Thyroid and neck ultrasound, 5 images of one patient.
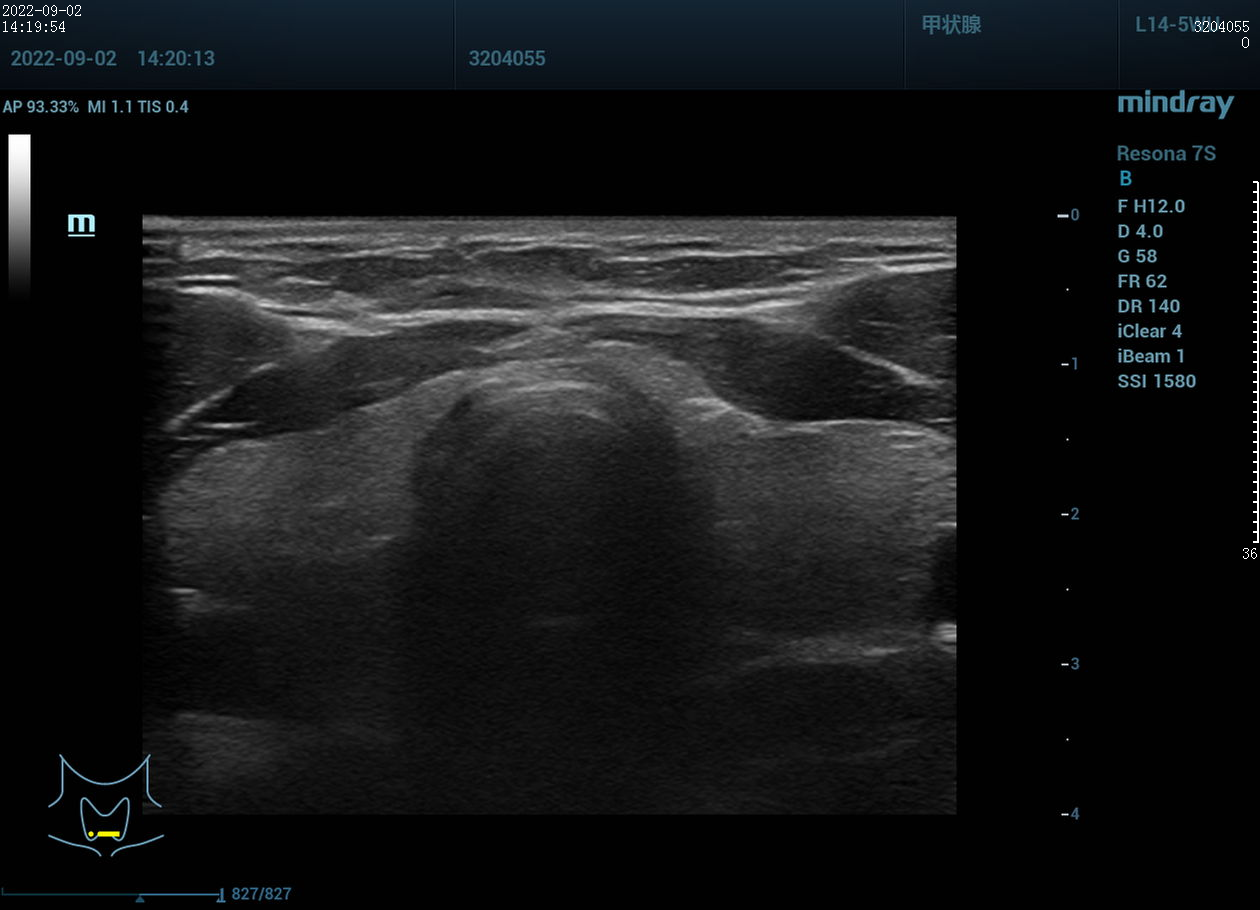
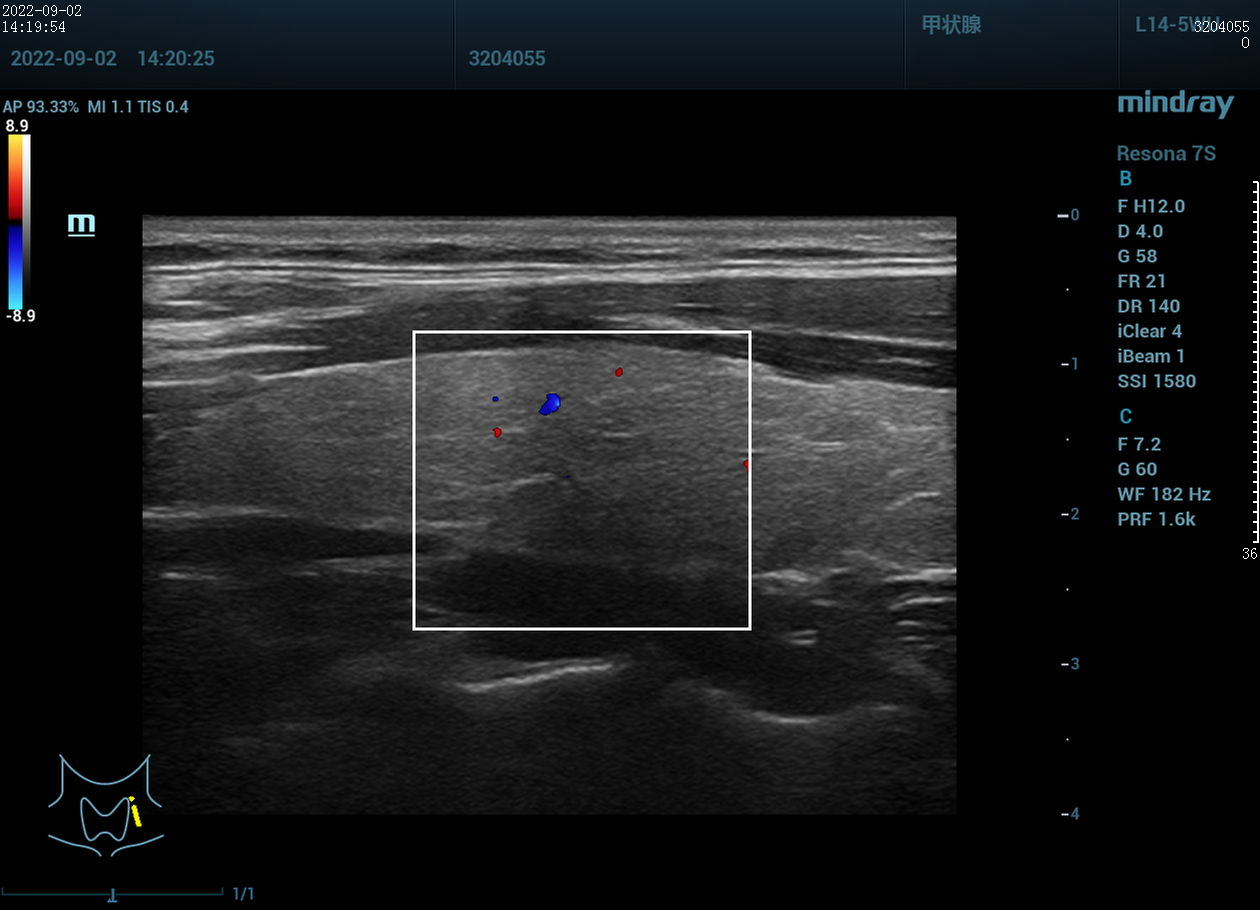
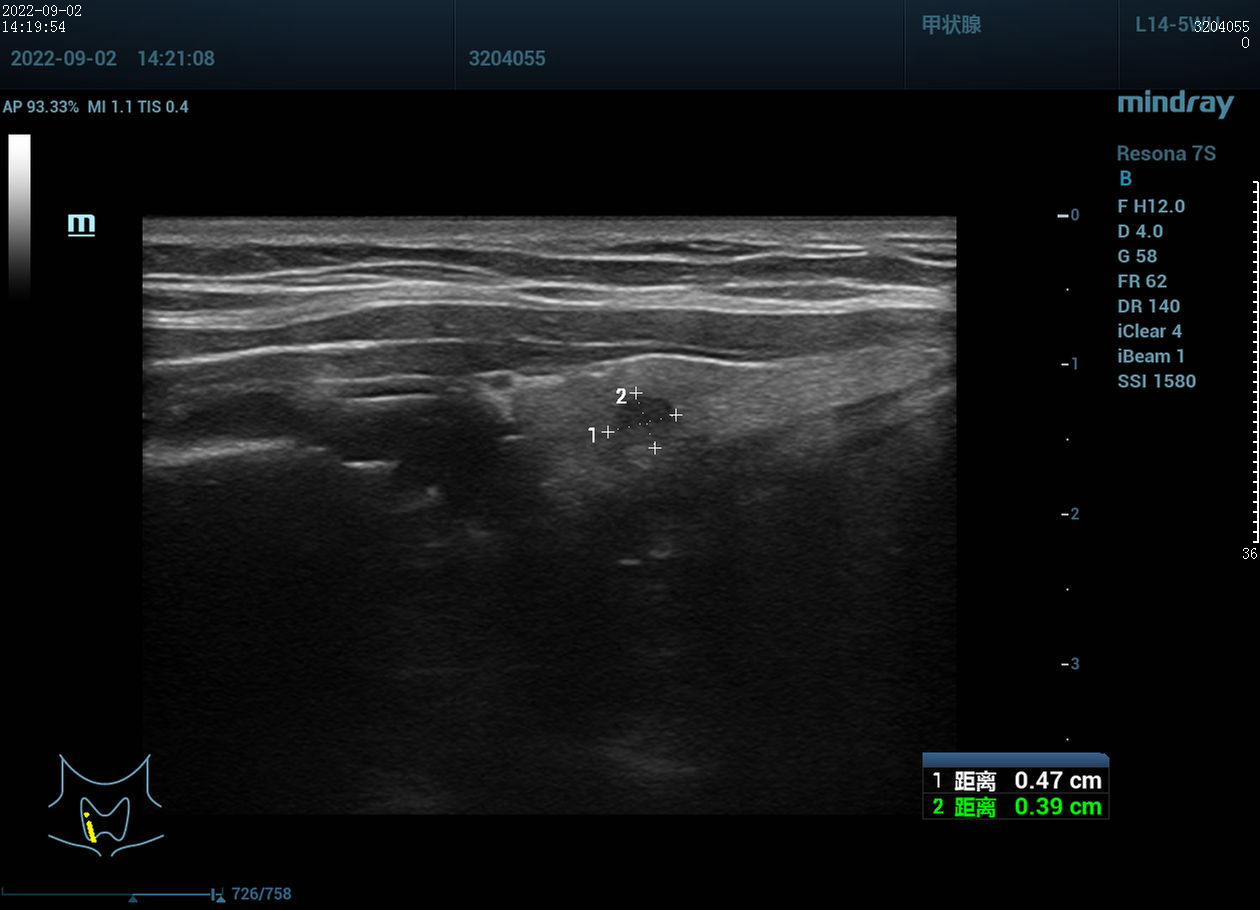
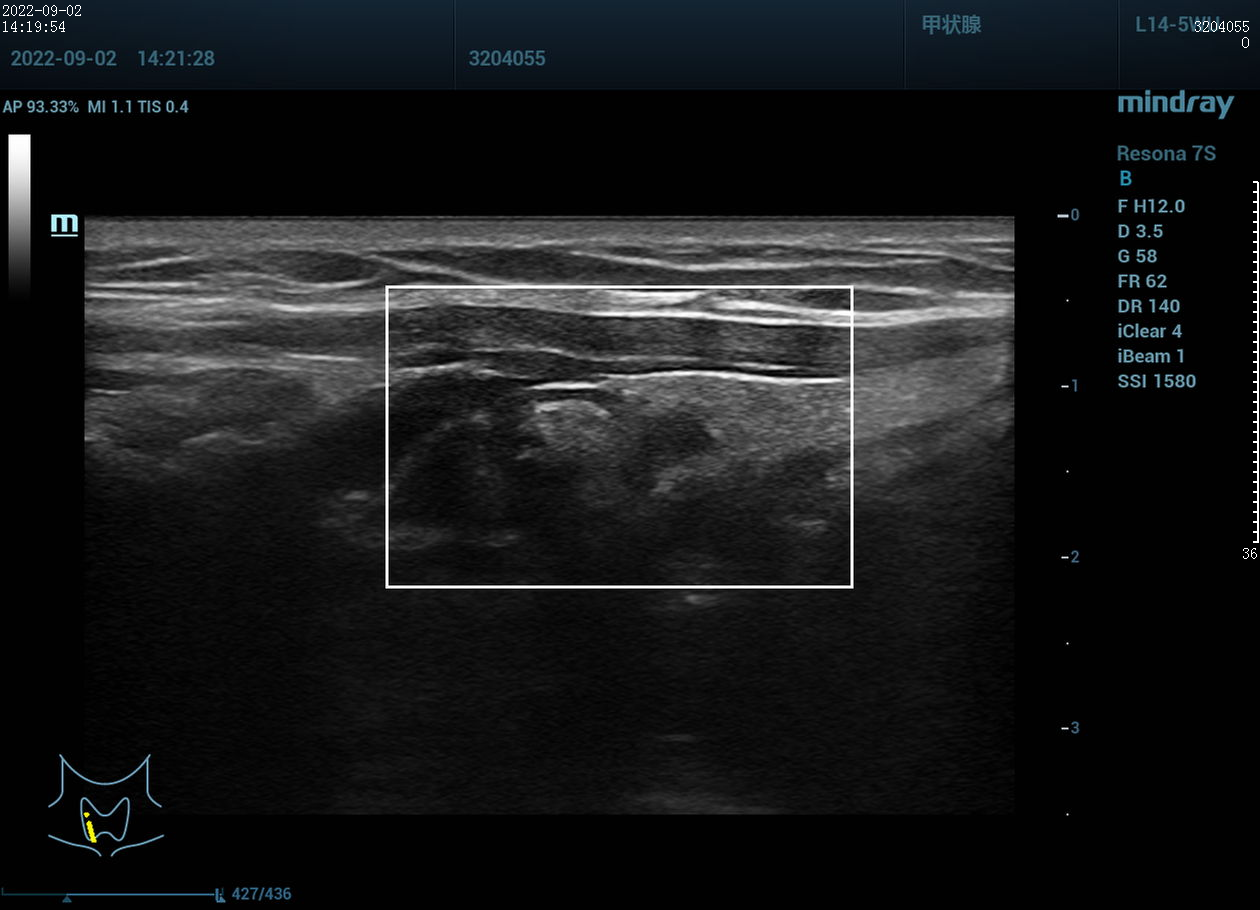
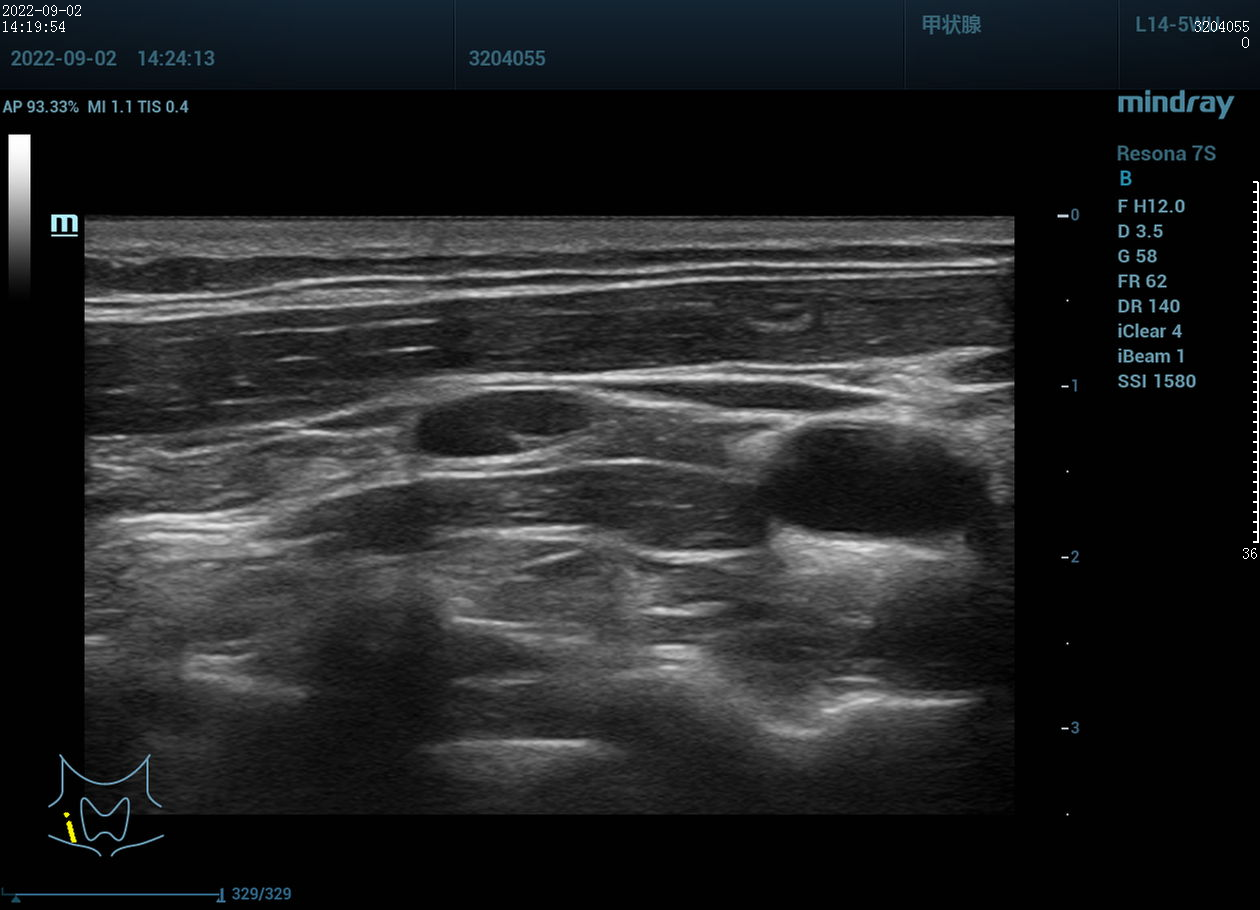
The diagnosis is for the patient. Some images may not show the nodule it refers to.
{"images": [{"image": 1, "mode": "B-mode", "plane": "transverse", "calipers": false}, {"image": 2, "mode": "colour Doppler", "plane": "longitudinal", "calipers": false}, {"image": 3, "mode": "B-mode", "plane": "longitudinal", "calipers": true}, {"image": 4, "mode": "B-mode", "plane": "longitudinal", "calipers": false}, {"image": 5, "mode": "B-mode", "plane": null, "calipers": false}], "surgical_pathology": "malignant"}